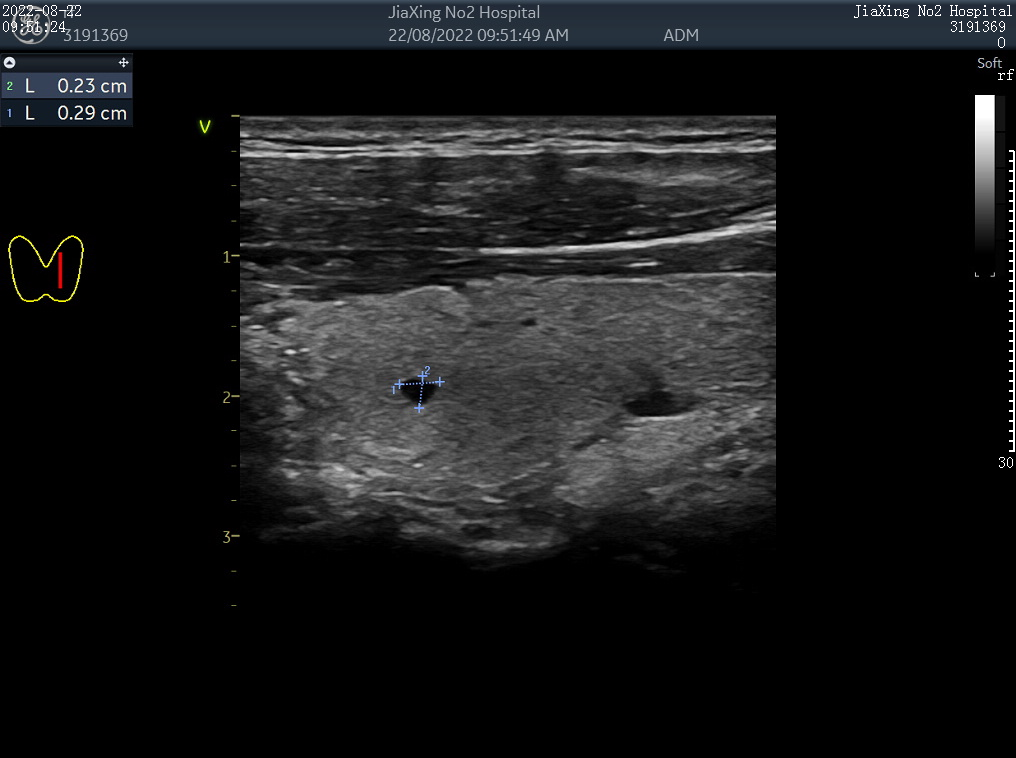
Thyroid ultrasound examination, with neck views.
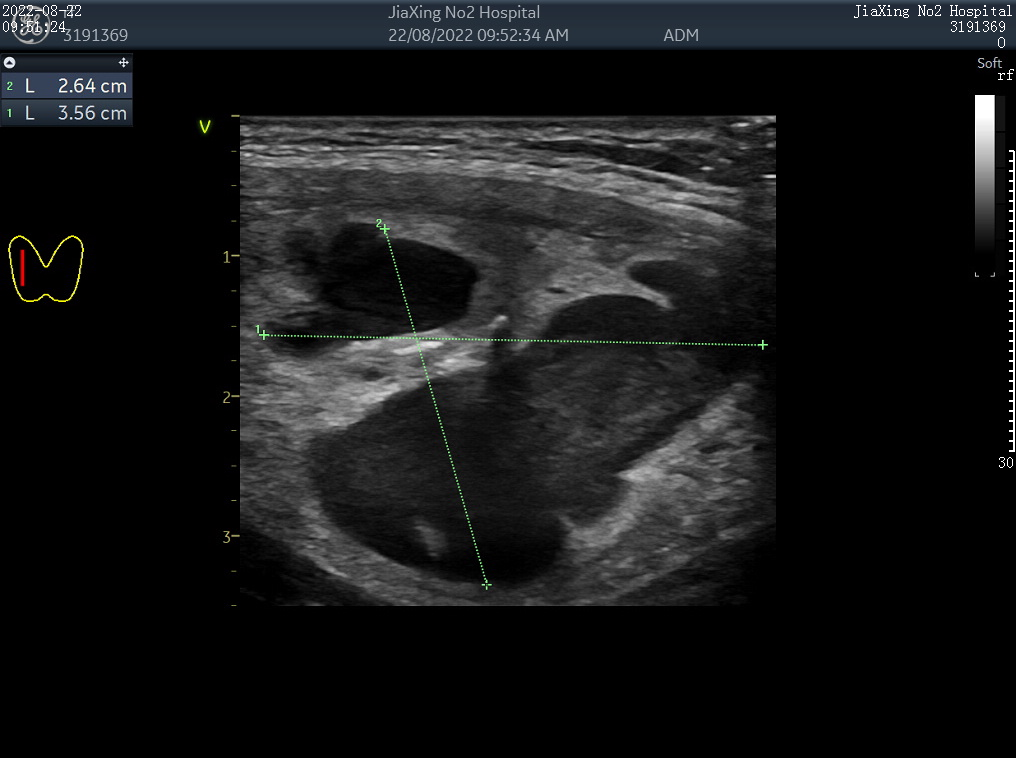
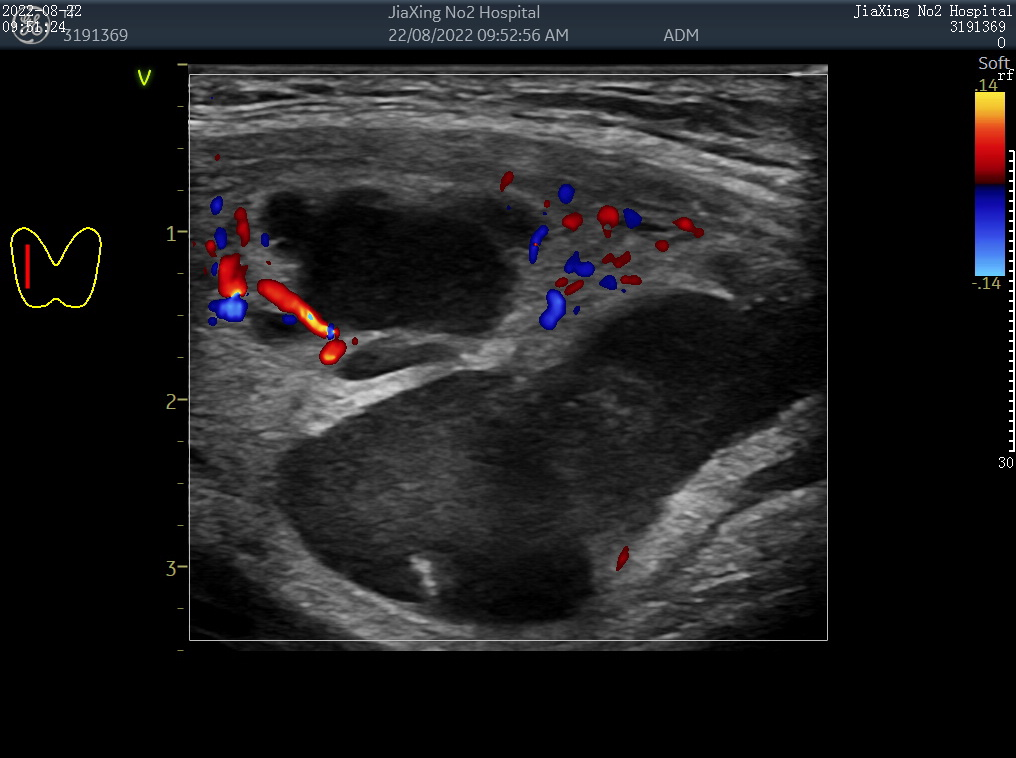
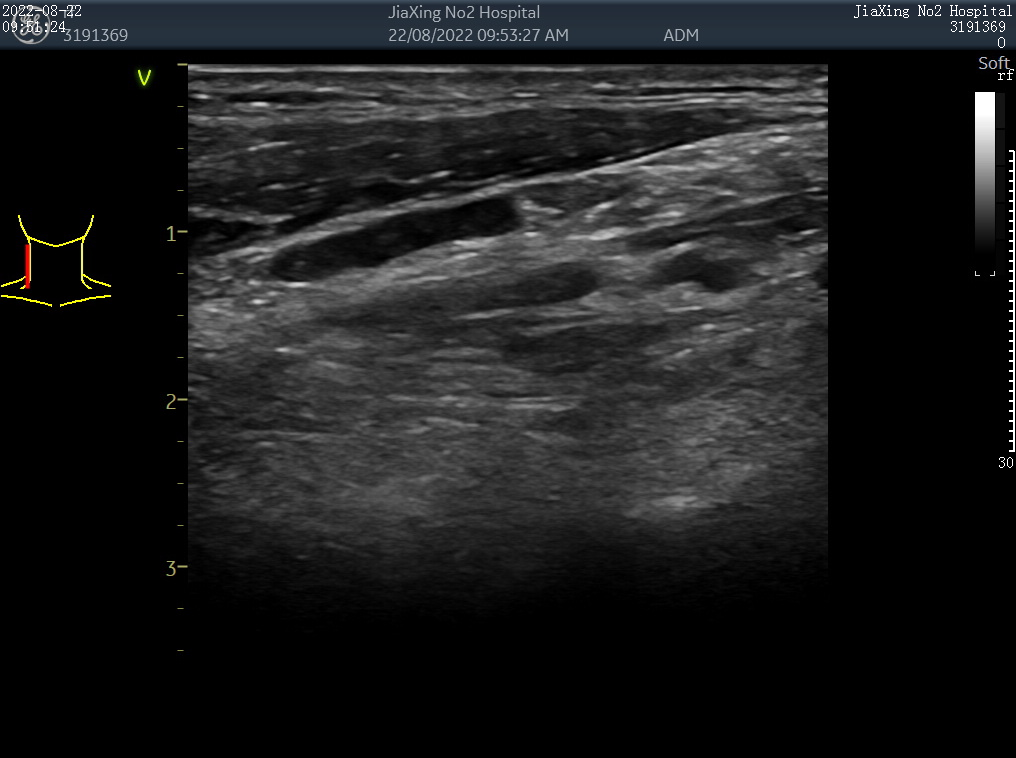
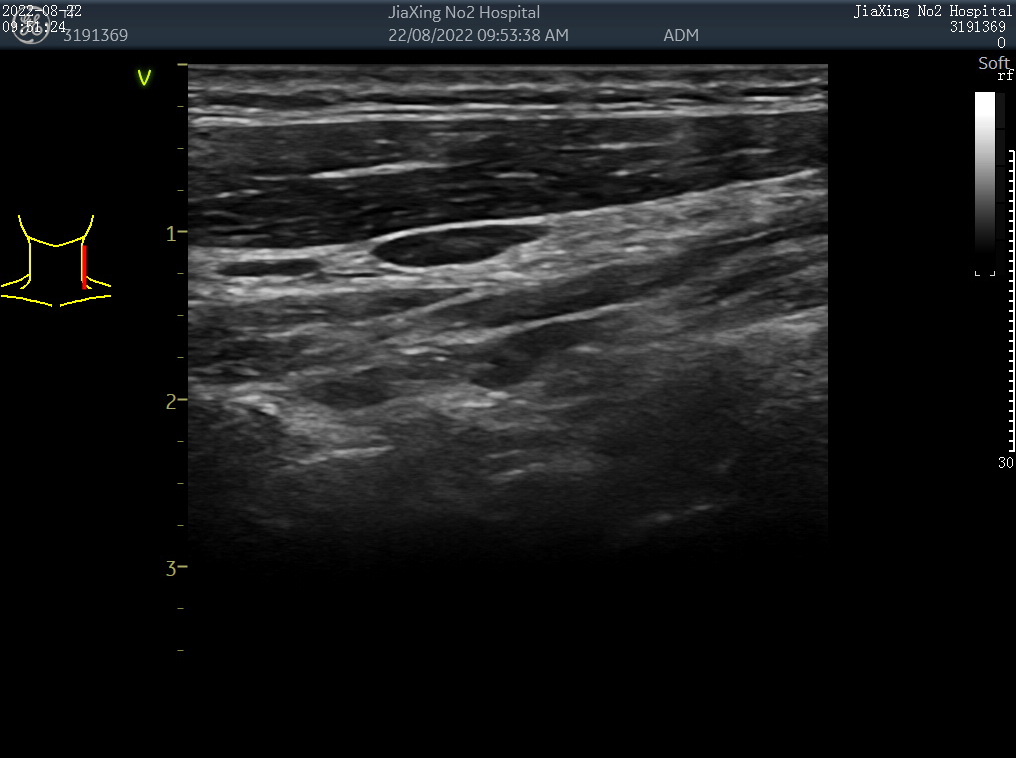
Grey-scale: images 1, 2, 4 and 5. Colour Doppler: image 3. Longitudinal: images 1, 2 and 3. Calipers on images 1 and 2.
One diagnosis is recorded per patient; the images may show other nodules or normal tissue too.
Final histological diagnosis after thyroidectomy: benign.